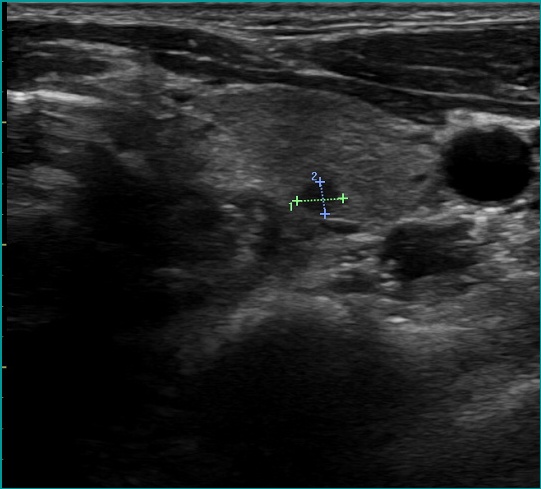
Ultrasound of the thyroid gland.
Image 1: Grey-scale, transverse, calipers placed.
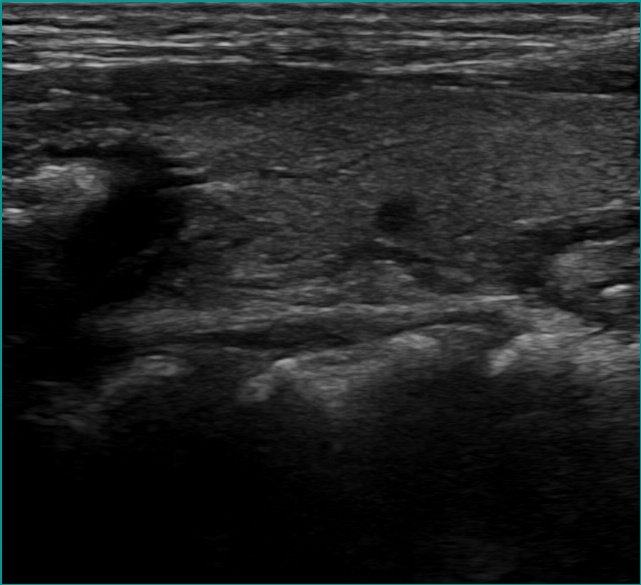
Image 2: Grey-scale.
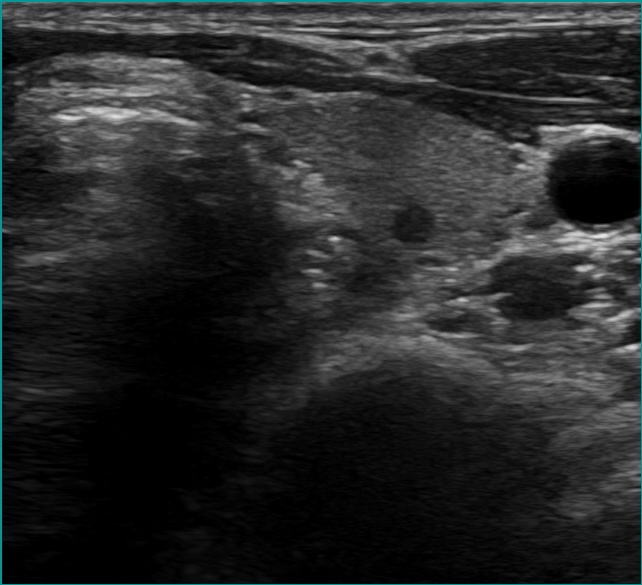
Image 3: Grey-scale, transverse.
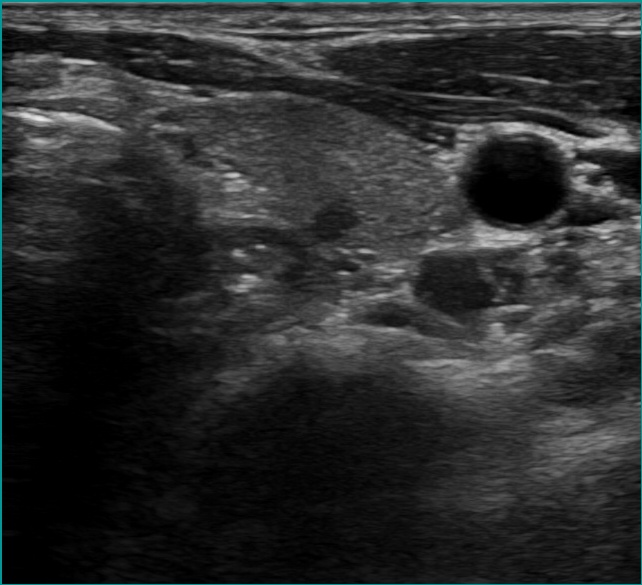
Image 4: Grey-scale, transverse.
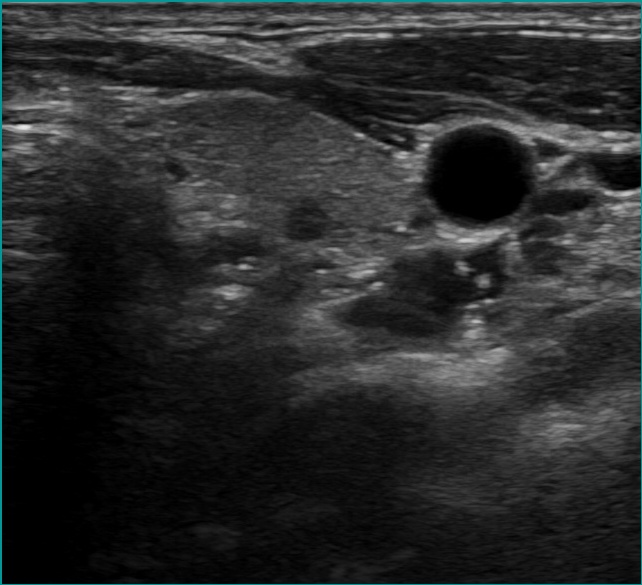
Image 5: Grey-scale, transverse.
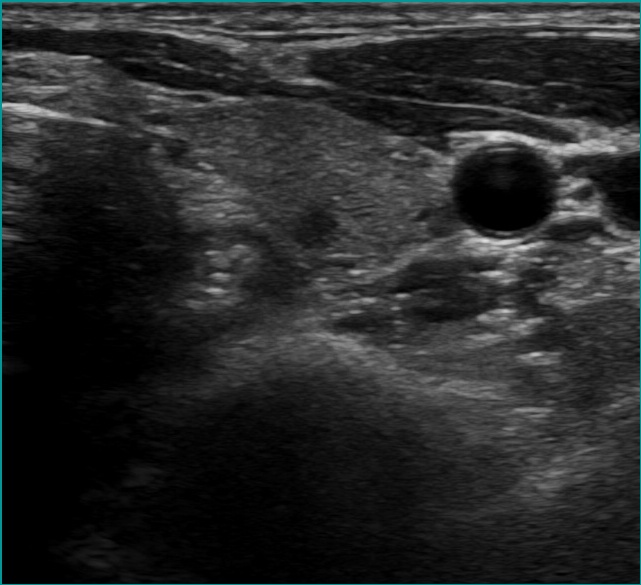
Image 6: Grey-scale, transverse.
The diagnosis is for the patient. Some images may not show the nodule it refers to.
Final histological diagnosis after thyroidectomy: malignant.